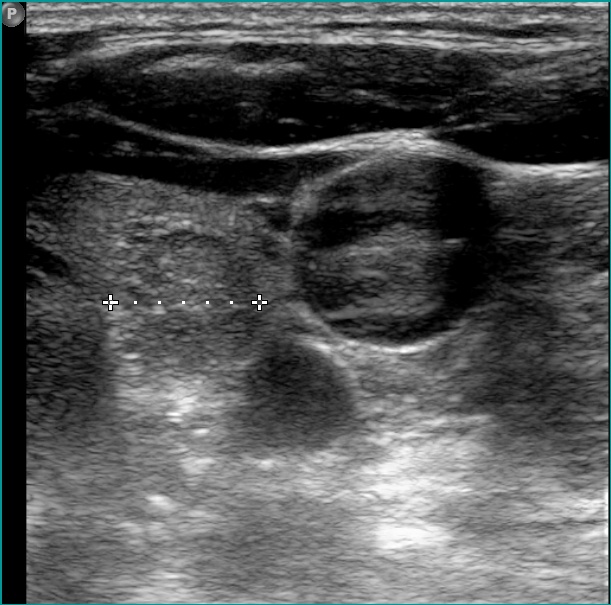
Thyroid ultrasound examination.
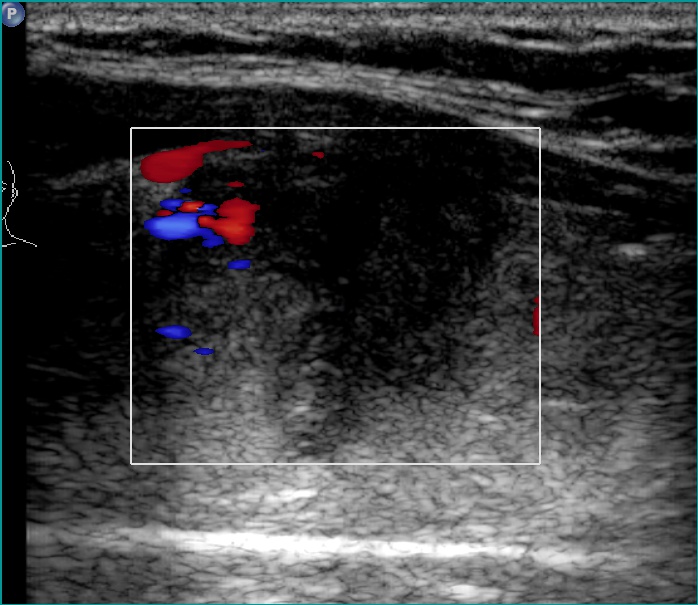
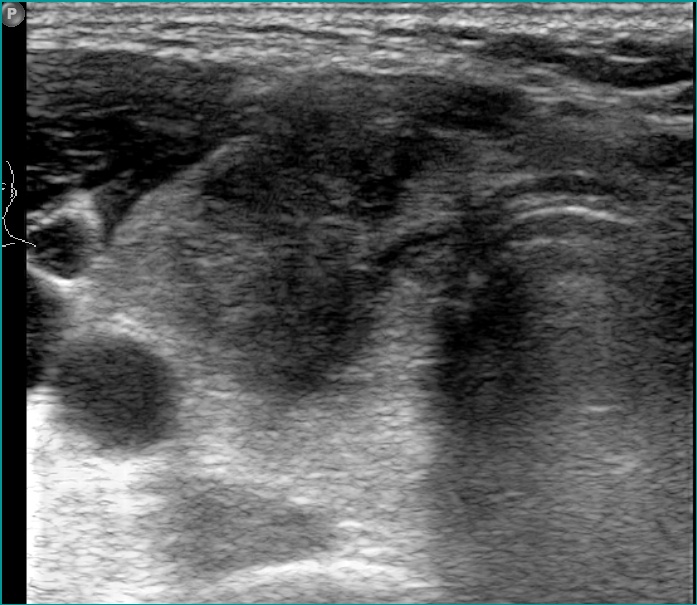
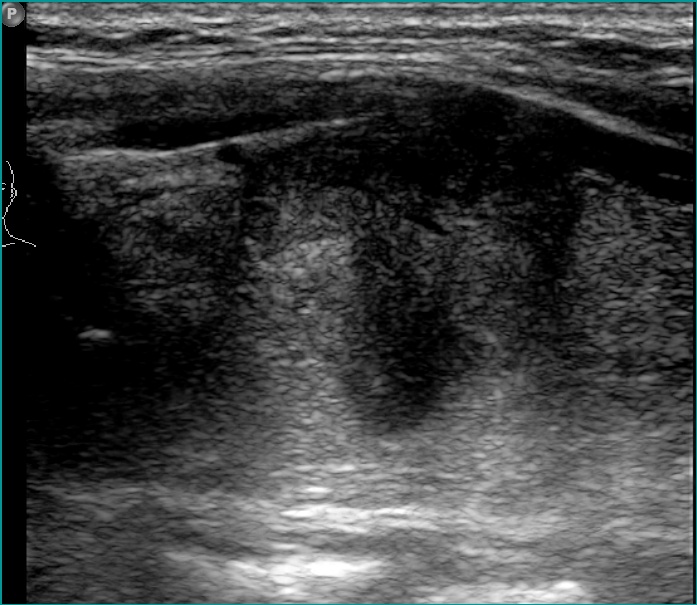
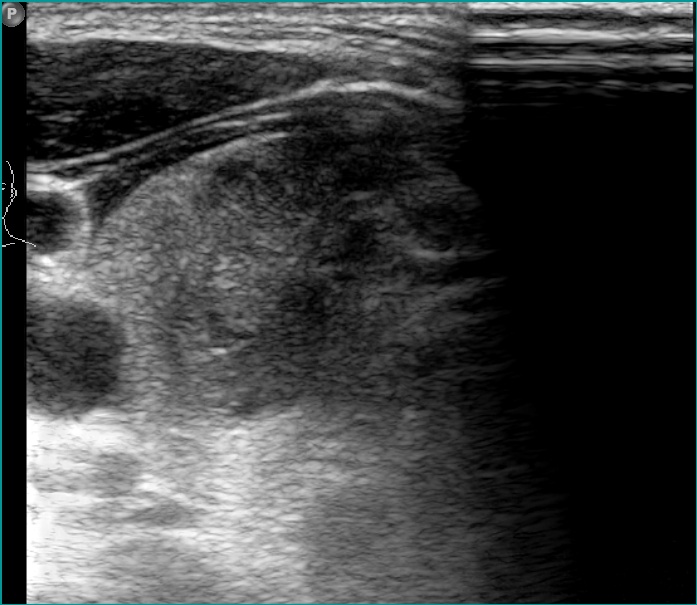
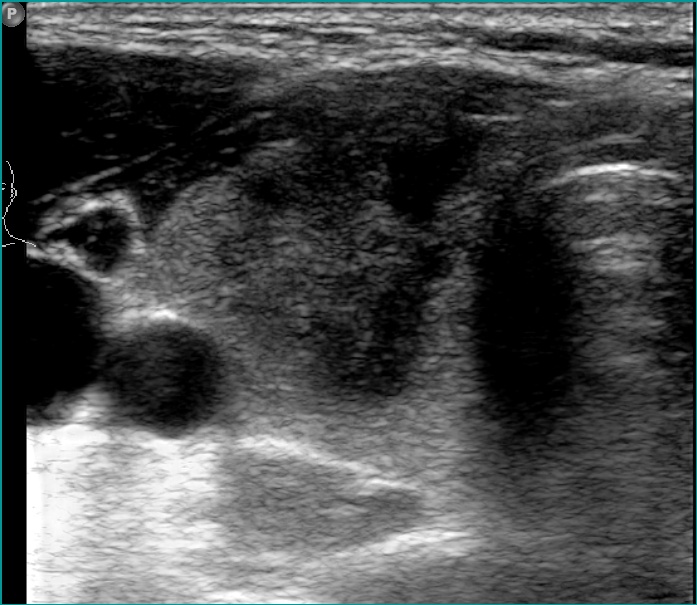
B-mode: images 1, 3, 4, 5 and 6. Colour flow Doppler: image 2. Transverse: images 1, 3, 5 and 6. Calipers are placed on image 1.
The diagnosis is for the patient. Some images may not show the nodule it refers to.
Surgical histology: malignant.